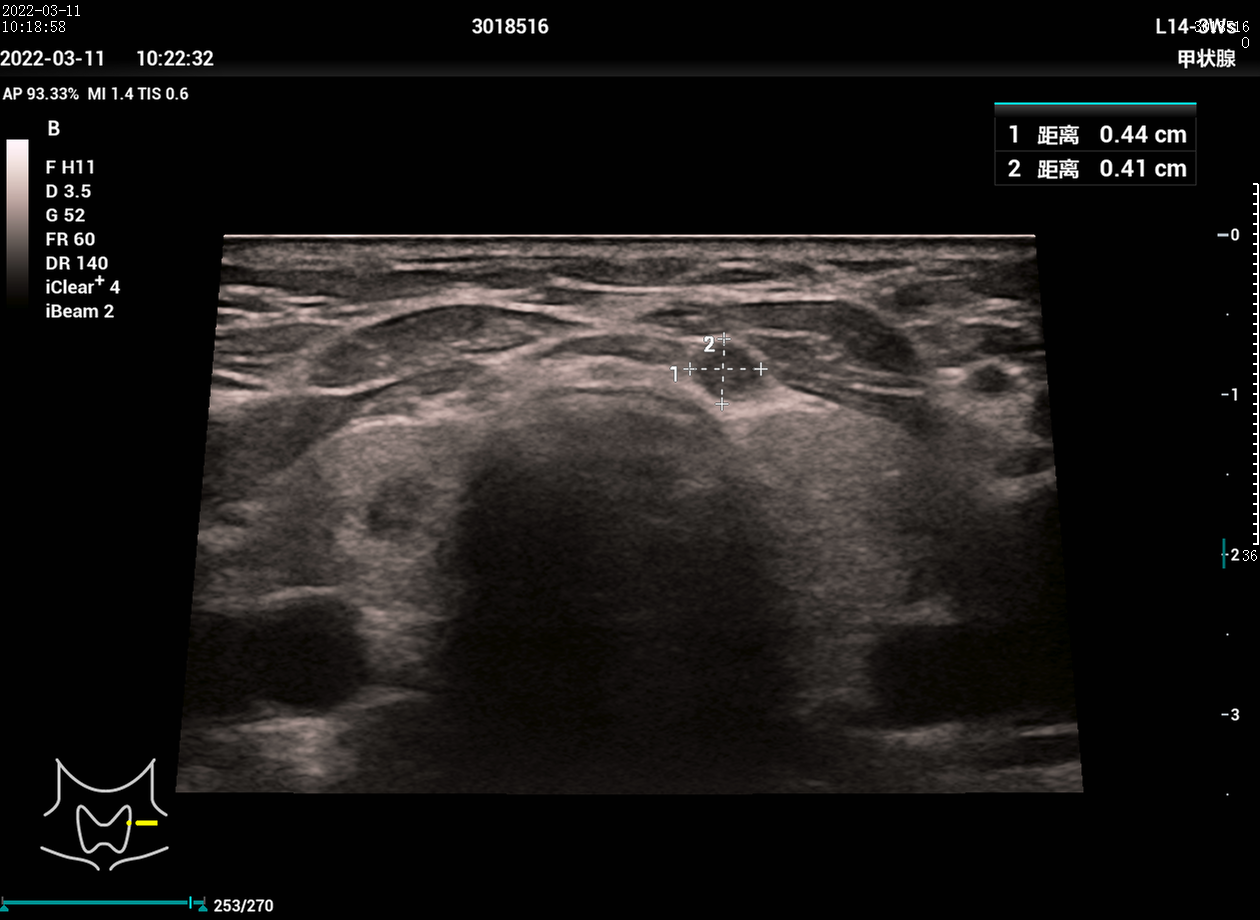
Thyroid and neck sonography.
Image 1: Grey-scale, transverse, calipers placed.
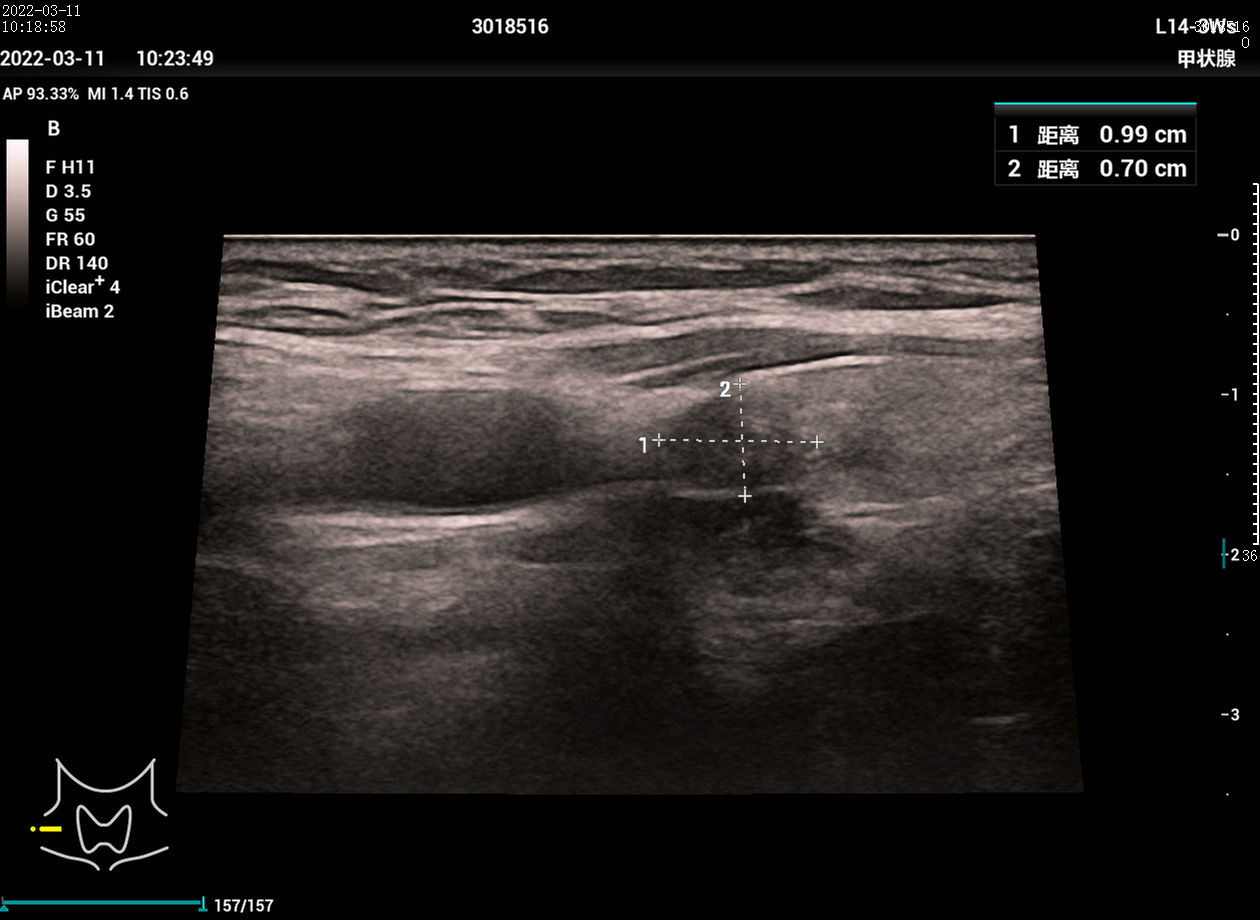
Image 2: Grey-scale, calipers placed.
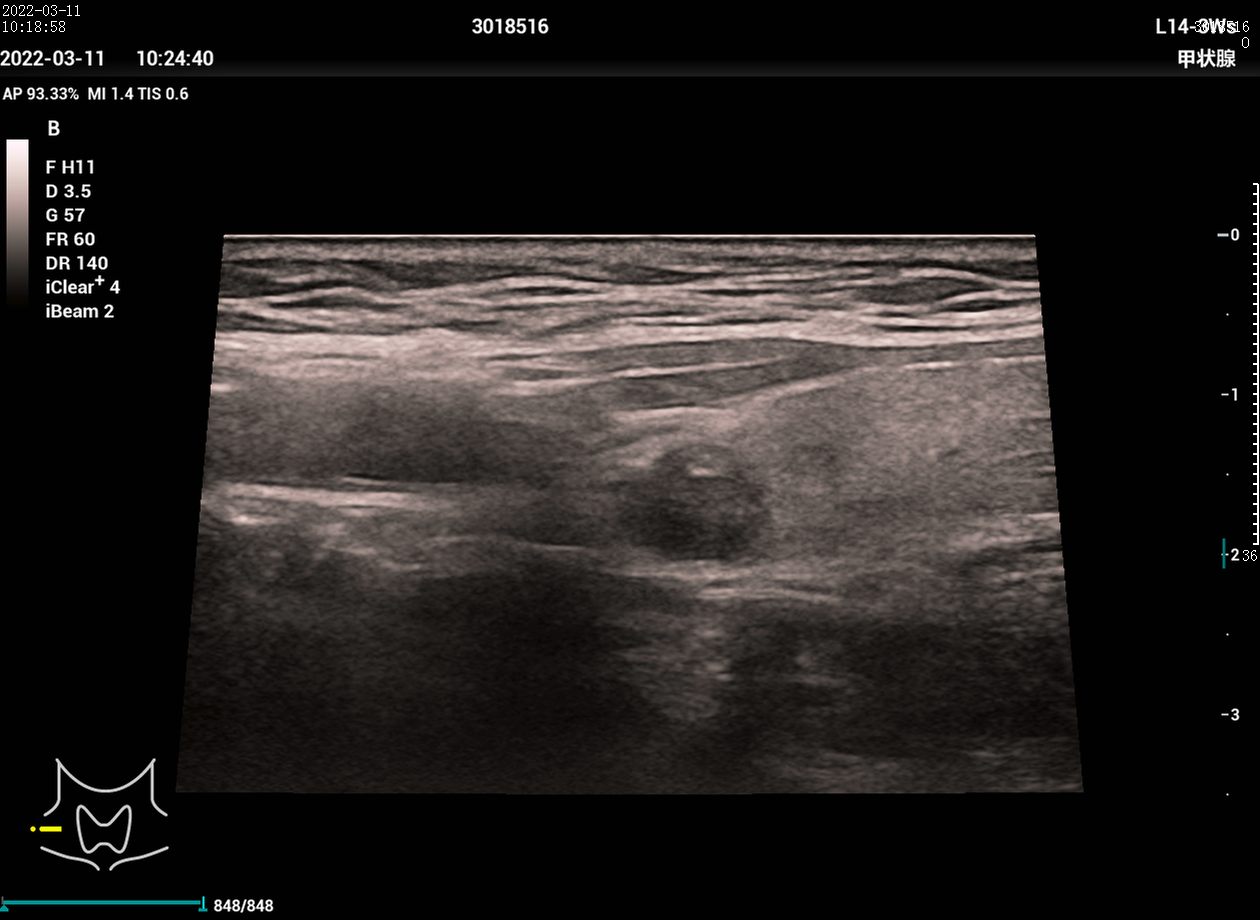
Image 3: Grey-scale.
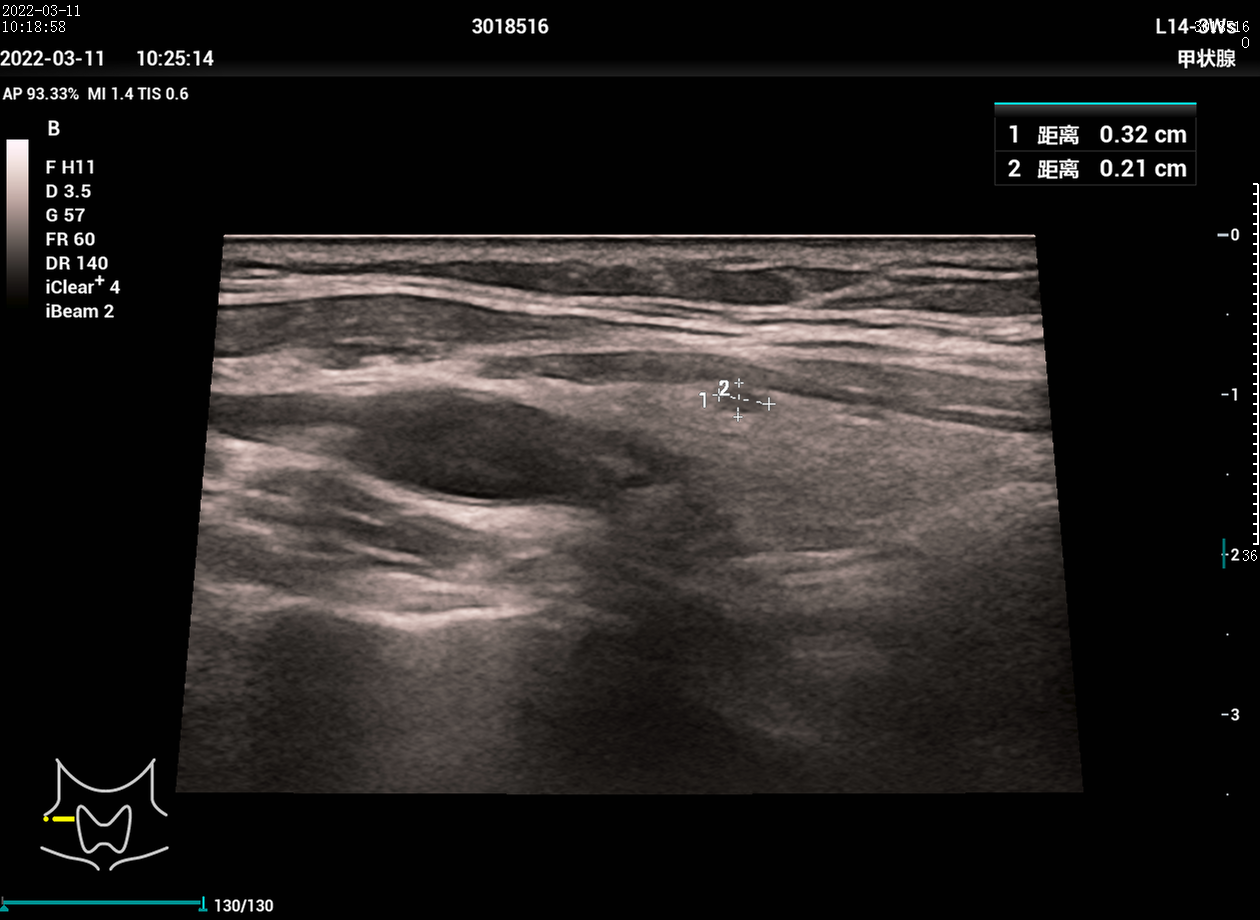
Image 4: Grey-scale, calipers placed.
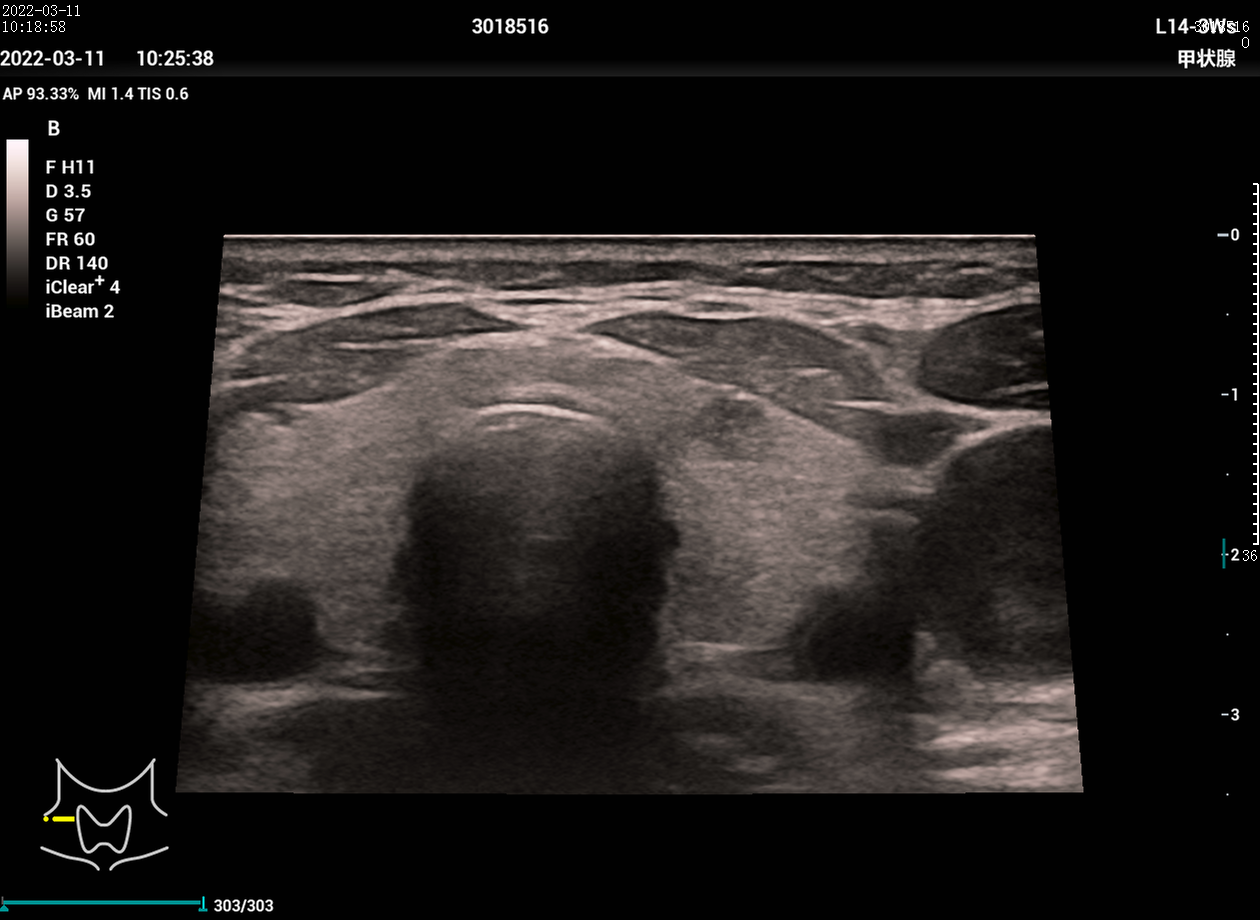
Image 5: Grey-scale, transverse.
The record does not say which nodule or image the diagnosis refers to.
Postoperative pathology: malignant.